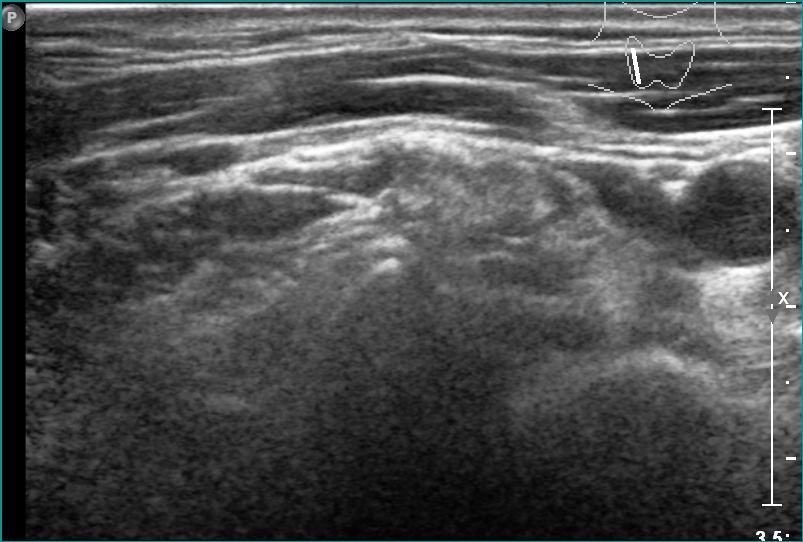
Thyroid and neck sonography.
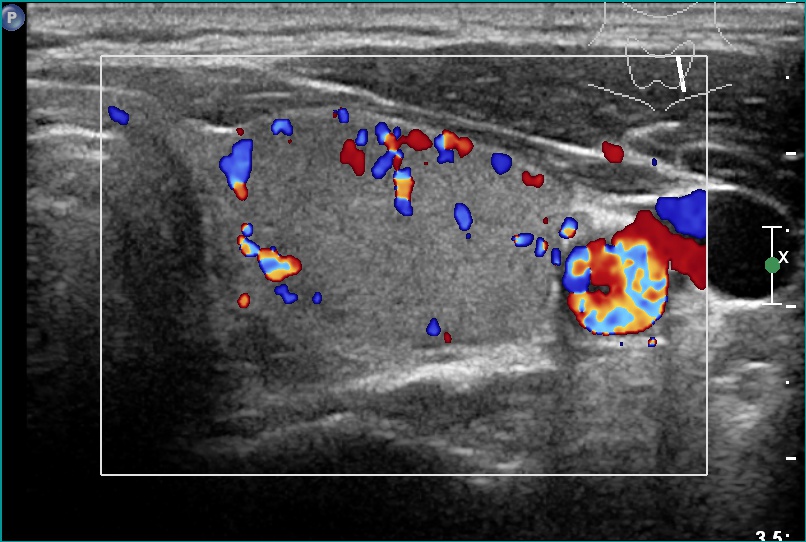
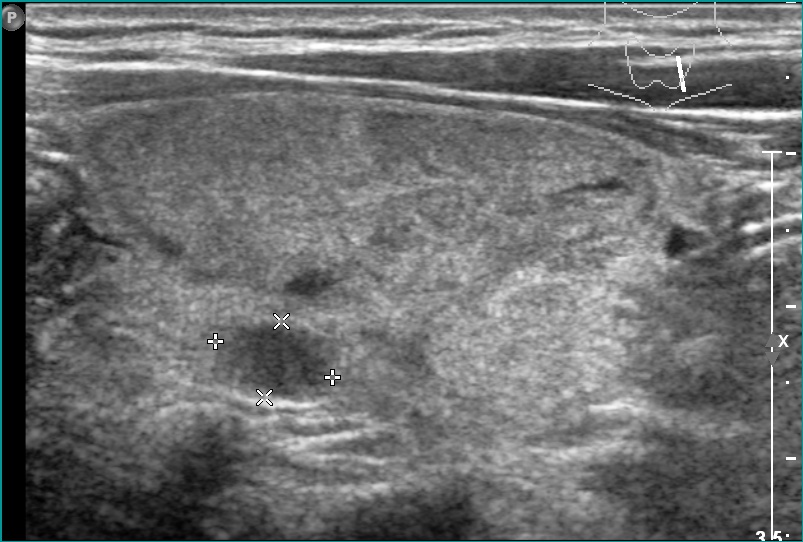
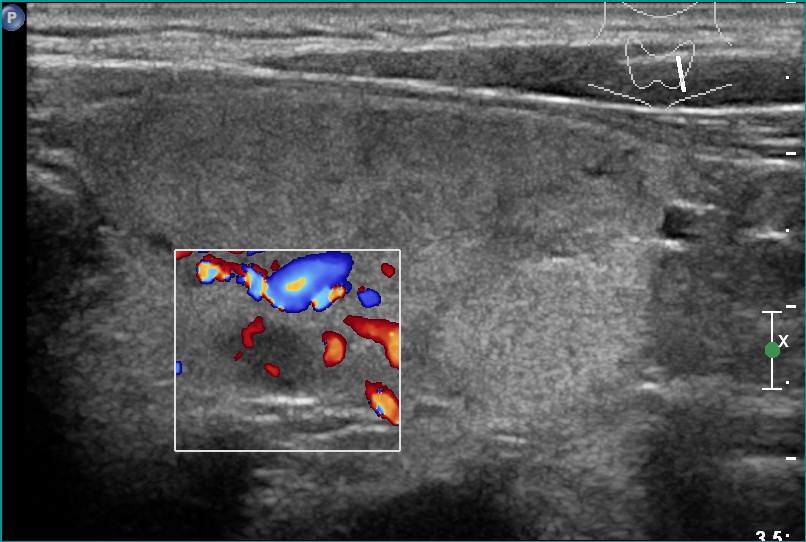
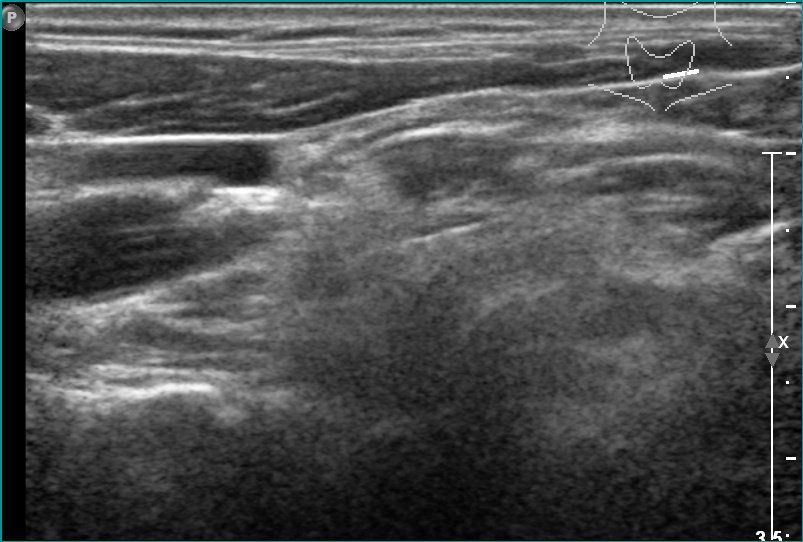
B-mode: images 1, 3 and 5. Colour flow Doppler: images 2 and 4. Longitudinal: images 3 and 4. Calipers on image 3.
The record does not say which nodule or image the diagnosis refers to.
Pathology outcome: benign.